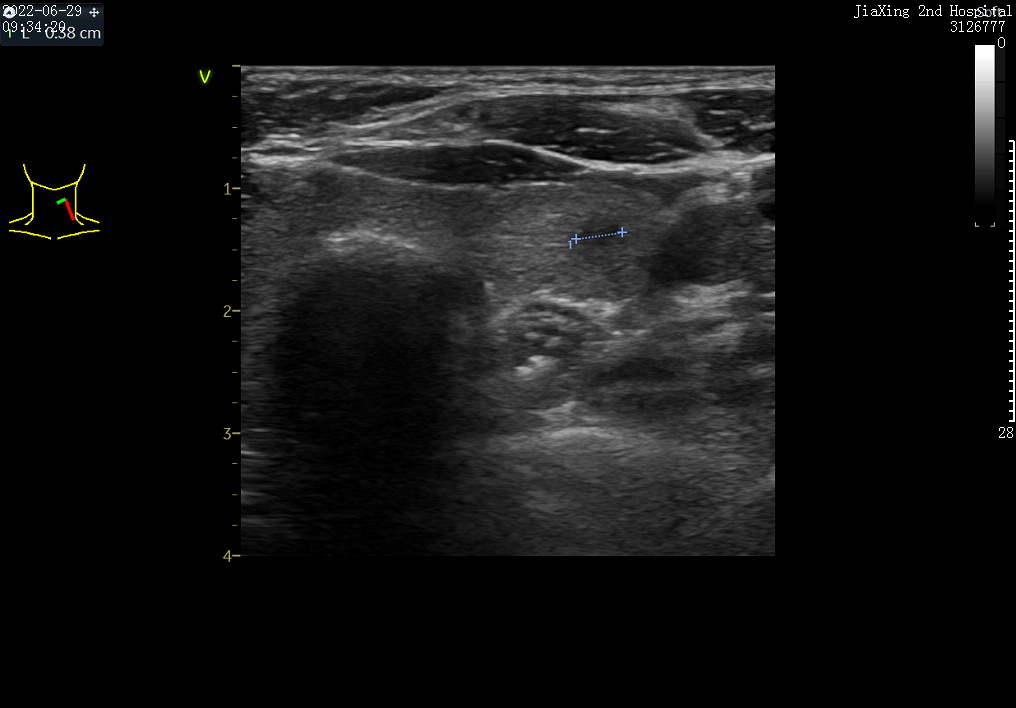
Neck ultrasound for thyroid disease.
Image 1: B-mode, with calipers.
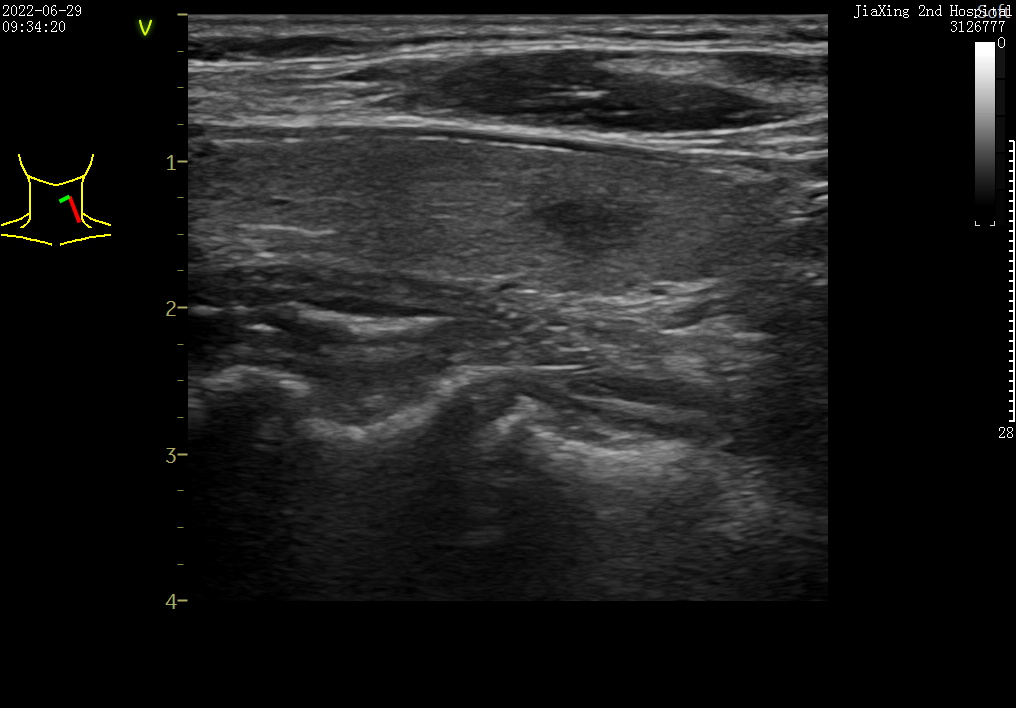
Image 2: B-mode, longitudinal.
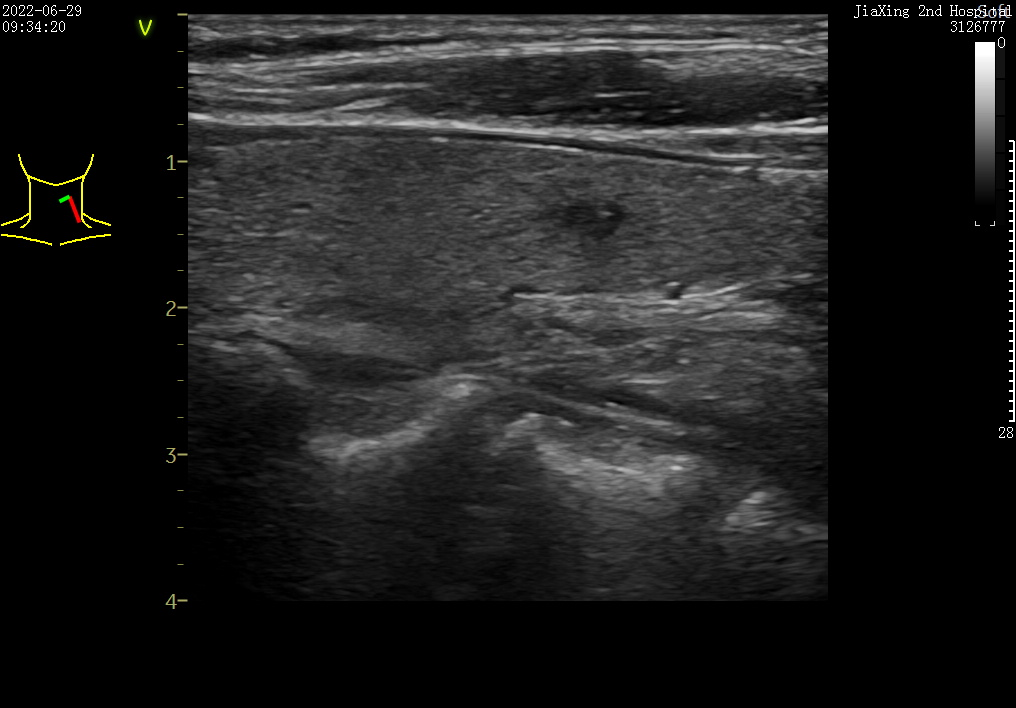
Image 3: B-mode, longitudinal.
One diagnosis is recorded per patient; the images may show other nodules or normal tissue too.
Final histological diagnosis after thyroidectomy: benign.